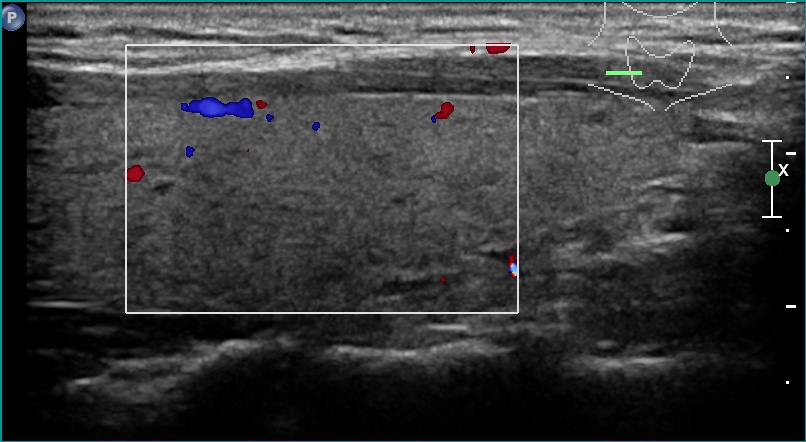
Thyroid ultrasound examination, with neck views.
Image 1: Colour flow Doppler.
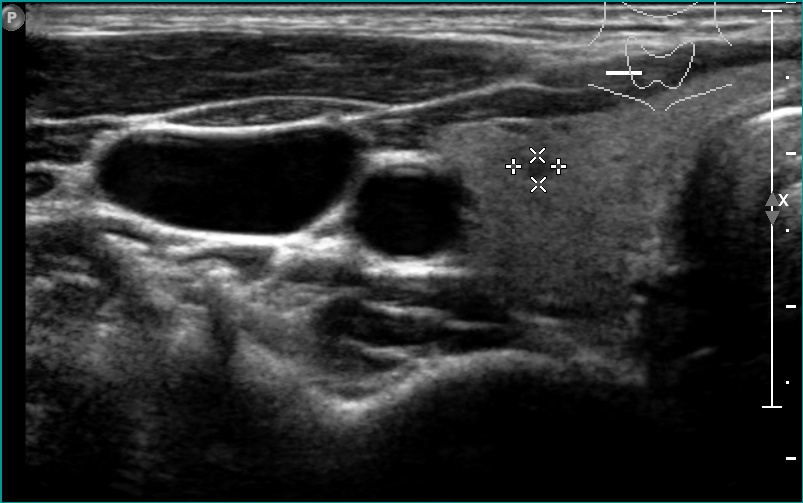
Image 2: Grey-scale, transverse, with calipers.
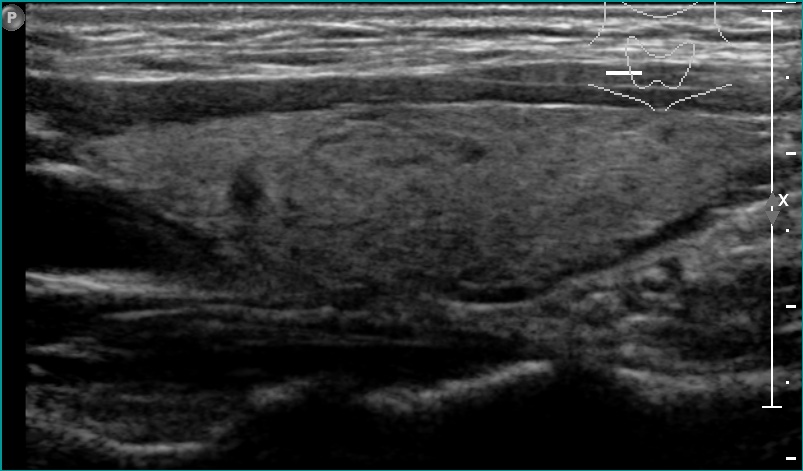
Image 3: Grey-scale.
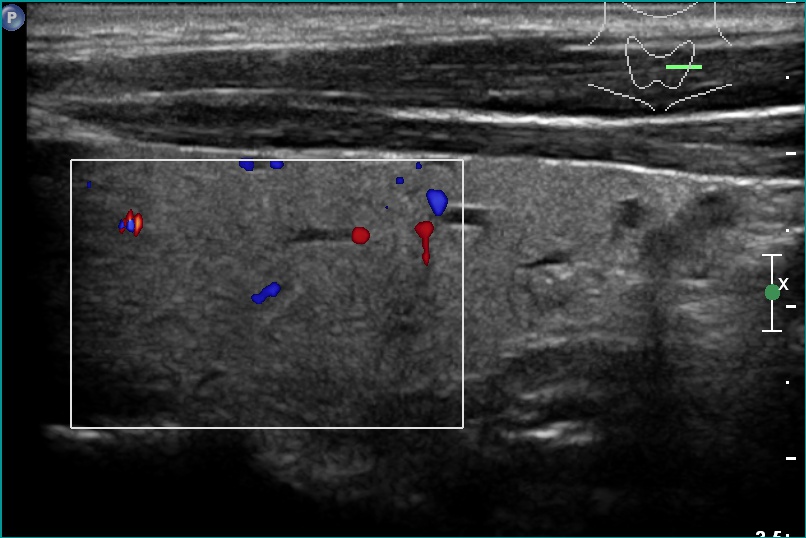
Image 4: Colour flow Doppler.
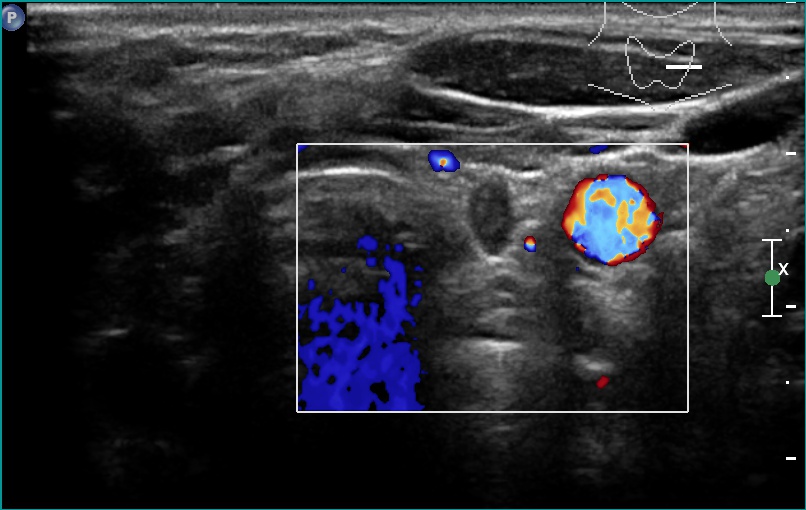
Image 5: Colour flow Doppler.
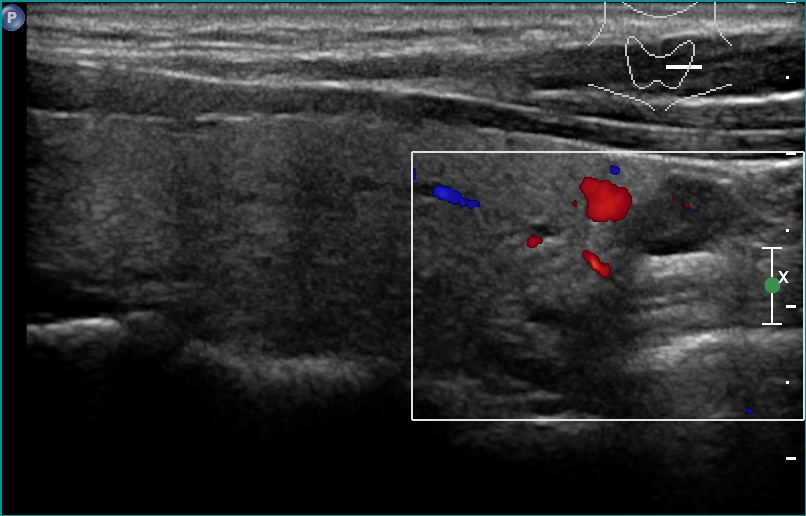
Image 6: Colour flow Doppler.
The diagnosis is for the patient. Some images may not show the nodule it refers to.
Histology (surgical specimen): malignant.